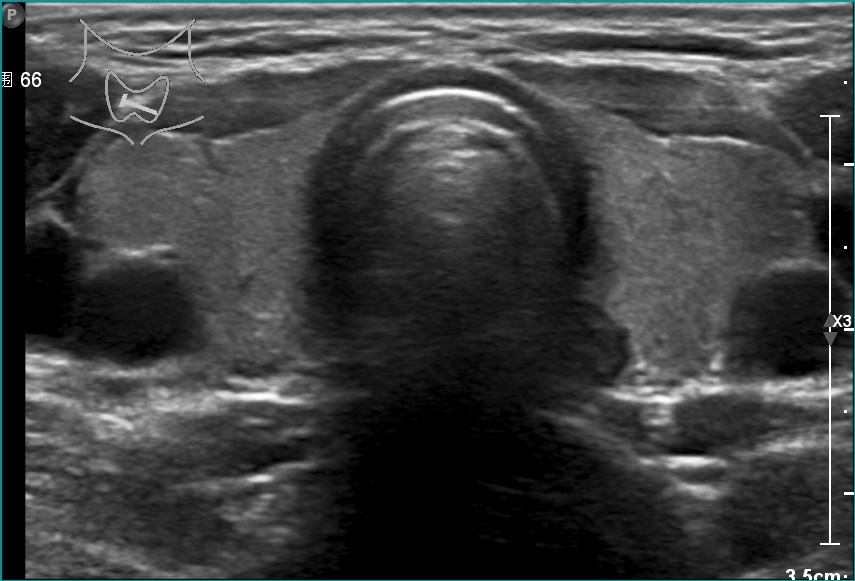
Thyroid ultrasound examination.
Image 1: B-mode, transverse.
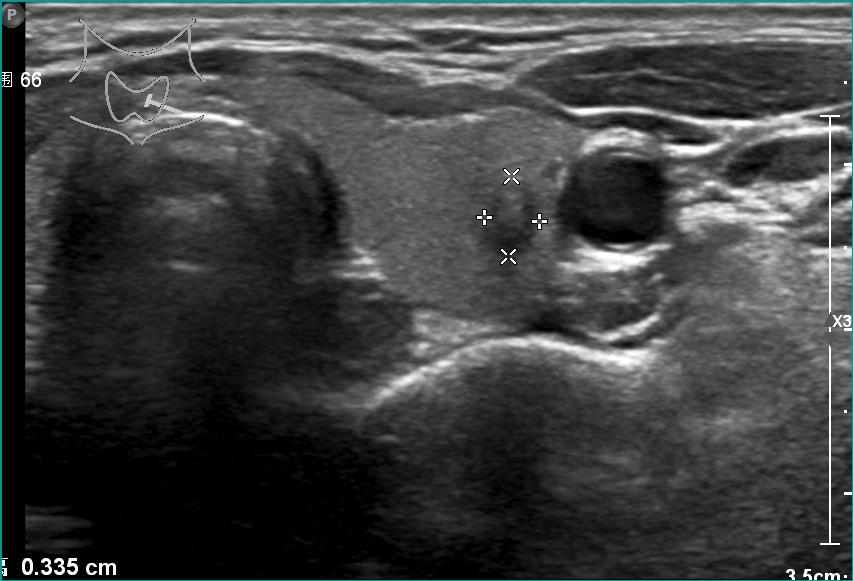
Image 2: B-mode, transverse, calipers placed.
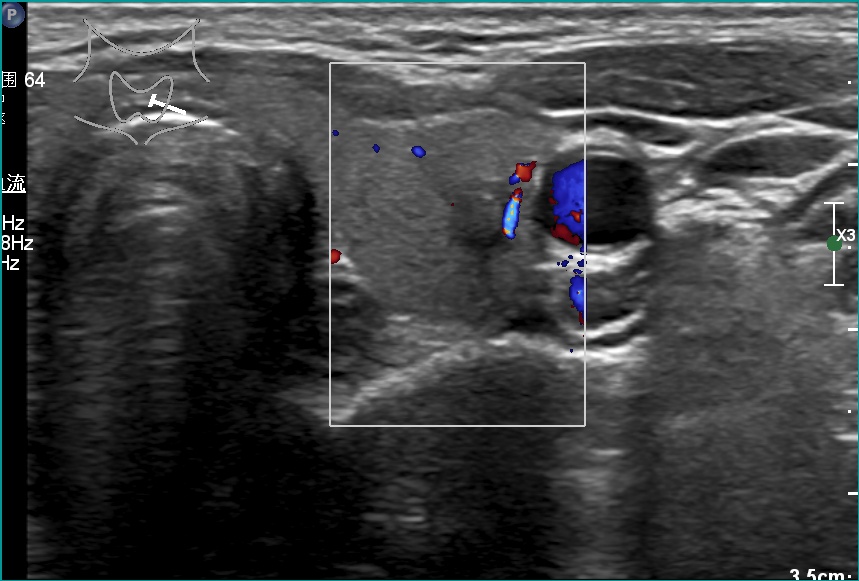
Image 3: Colour flow Doppler, transverse.
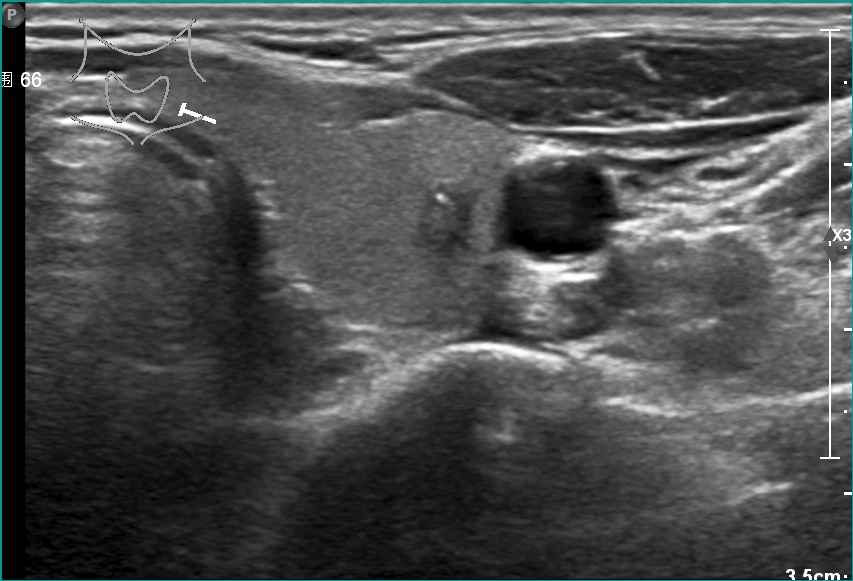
Image 4: B-mode, transverse.
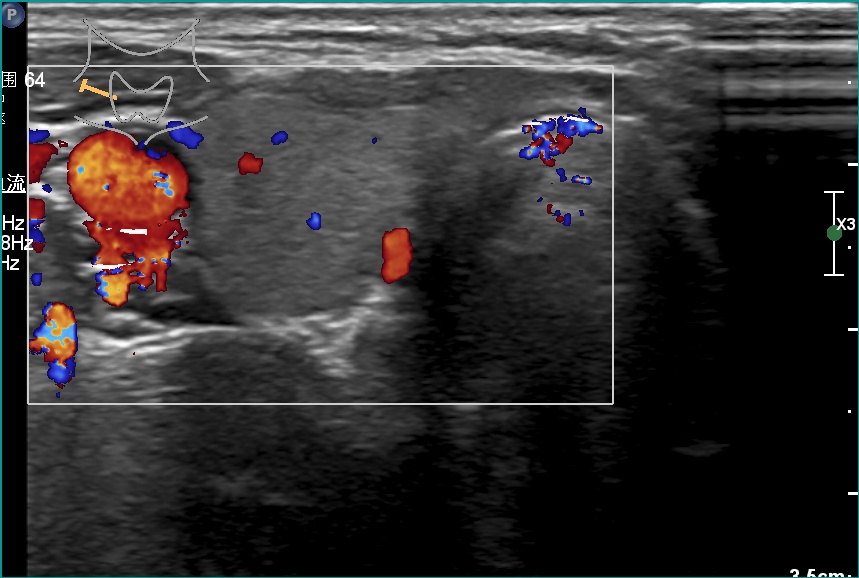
Image 5: Colour flow Doppler, transverse.
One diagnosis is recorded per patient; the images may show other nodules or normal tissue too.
Histology (surgical specimen): malignant.